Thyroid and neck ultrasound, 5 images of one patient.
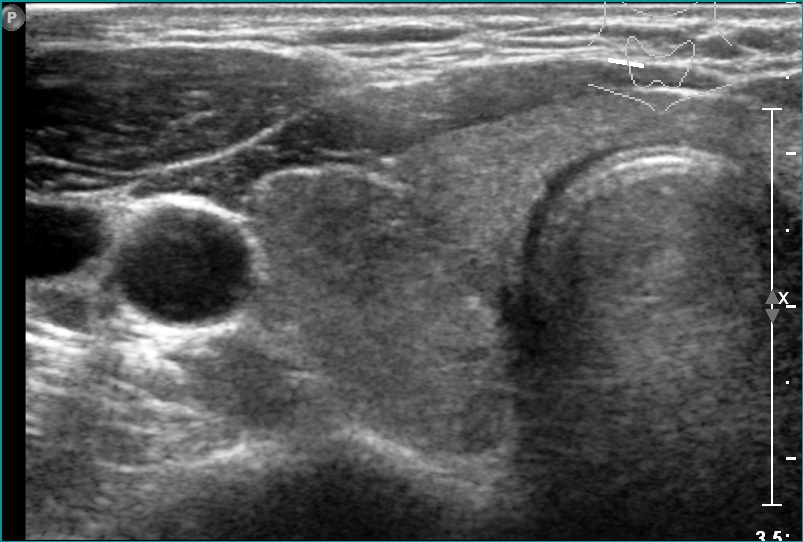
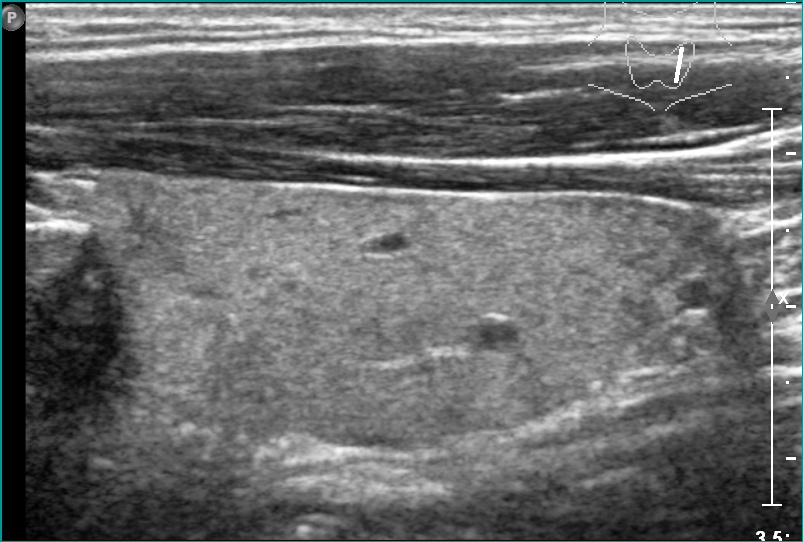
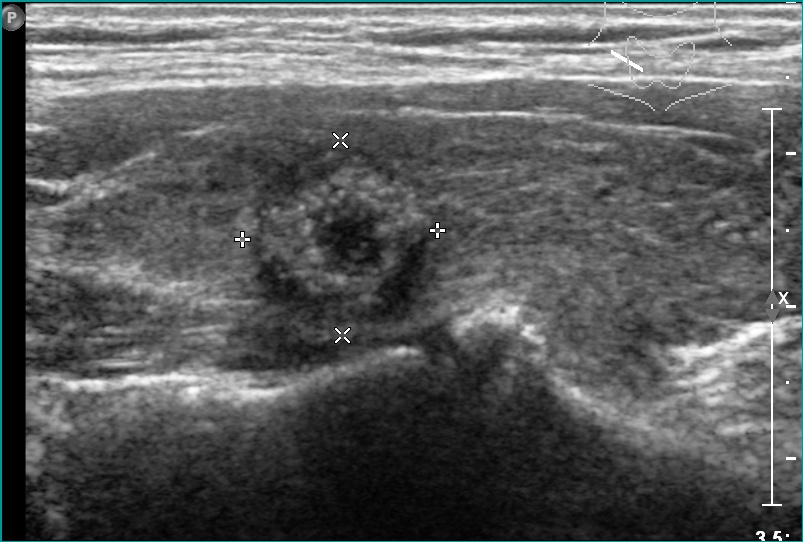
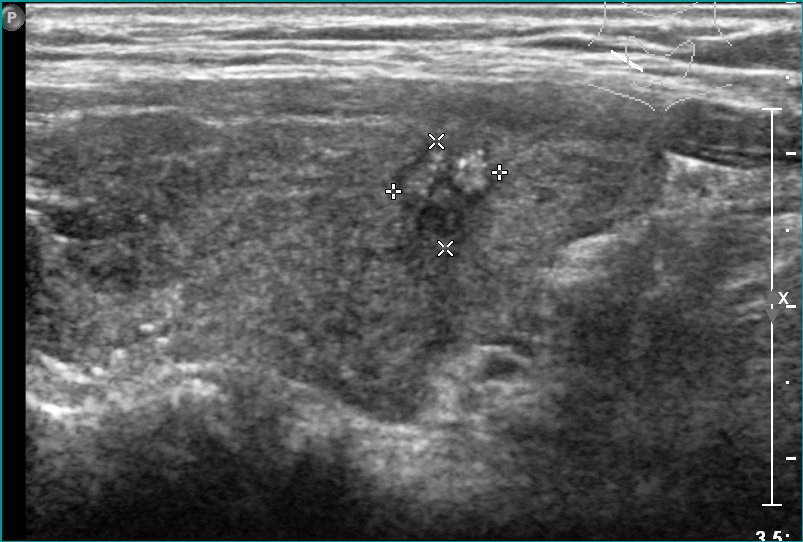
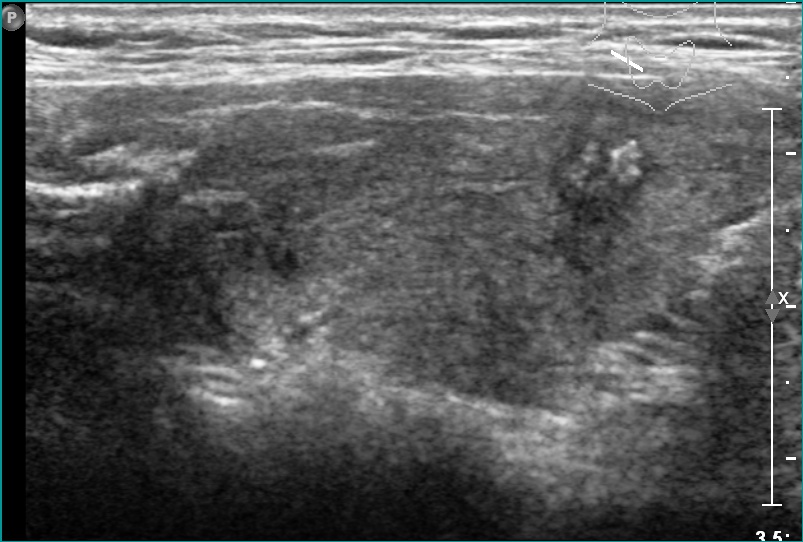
B-mode: all images. Transverse: image 1. Longitudinal: image 2. Calipers on images 3 and 4.
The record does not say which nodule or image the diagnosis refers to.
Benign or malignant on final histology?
Malignant.